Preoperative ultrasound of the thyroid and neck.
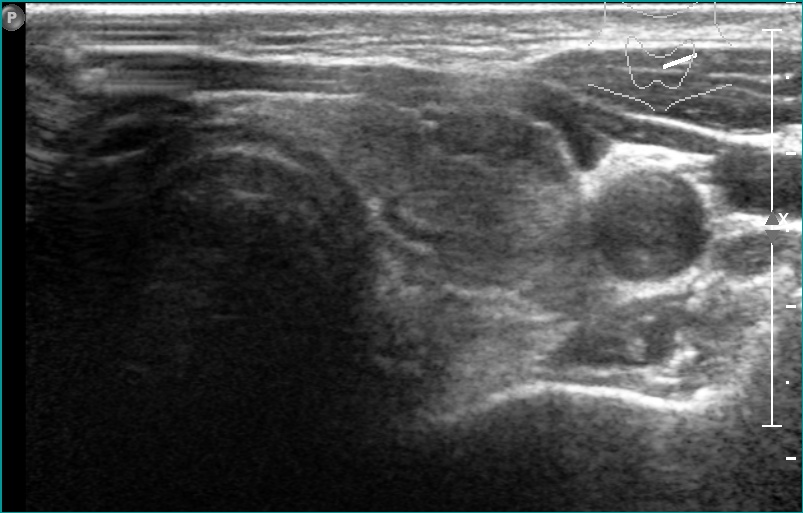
Image 1: B-mode.
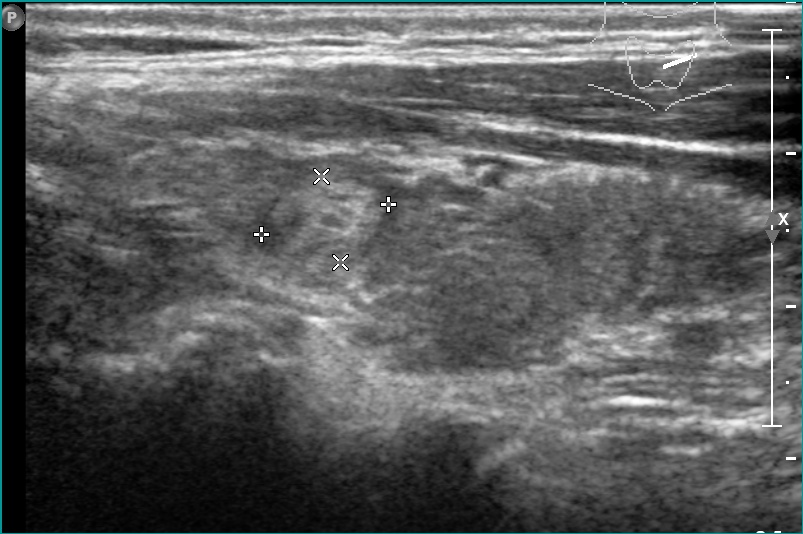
Image 2: B-mode, calipers placed.
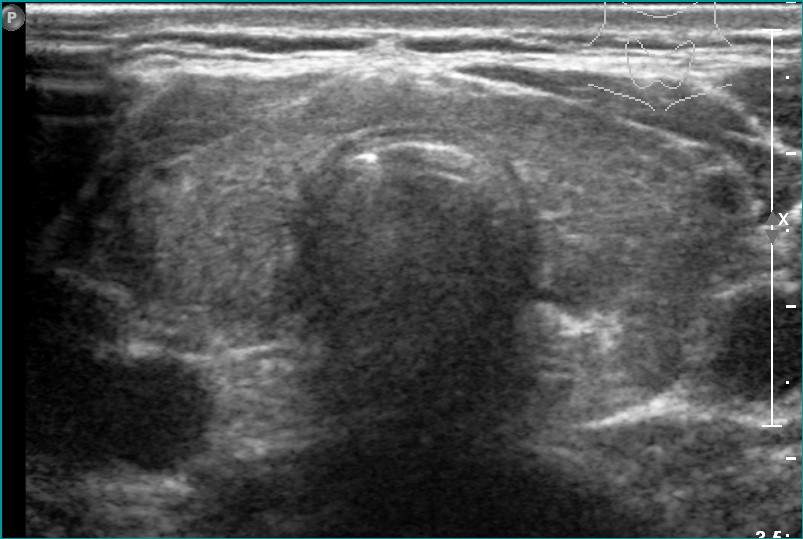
Image 3: B-mode, transverse.
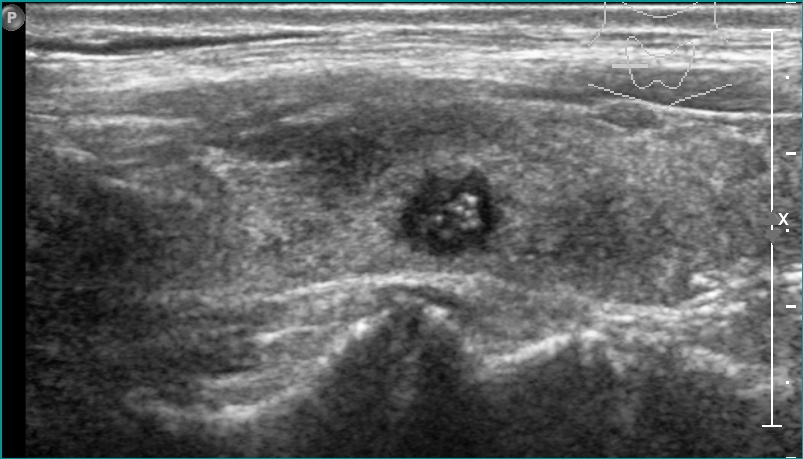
Image 4: B-mode.
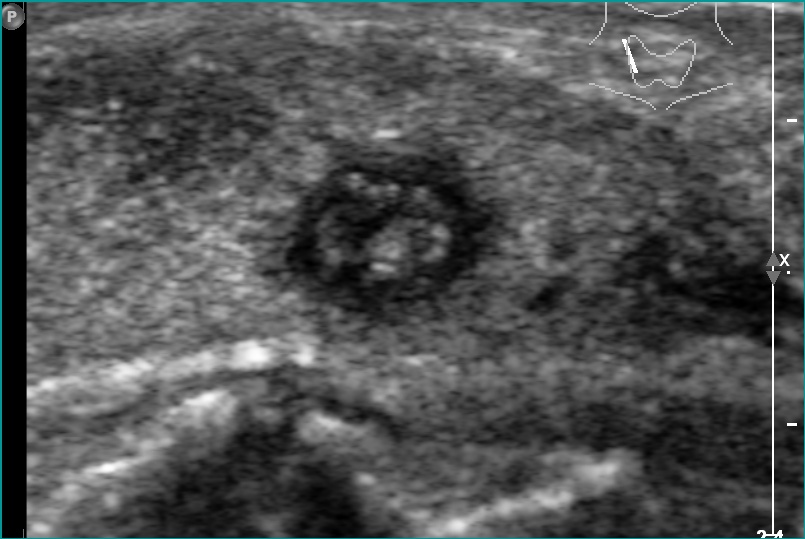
Image 5: B-mode.
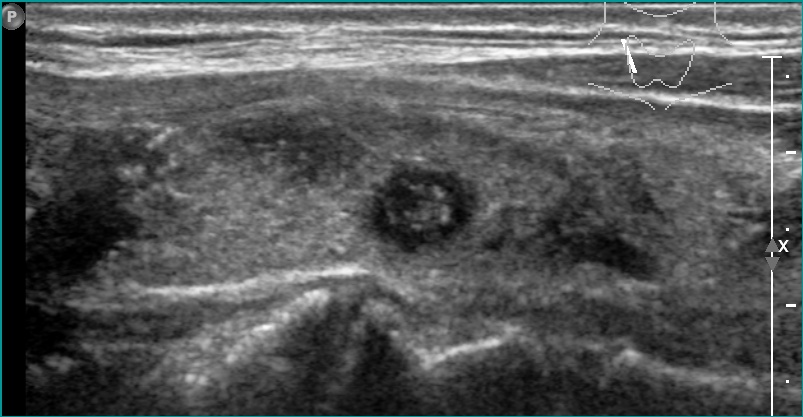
Image 6: B-mode.
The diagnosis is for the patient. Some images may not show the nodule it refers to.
Final histological diagnosis after thyroidectomy: benign.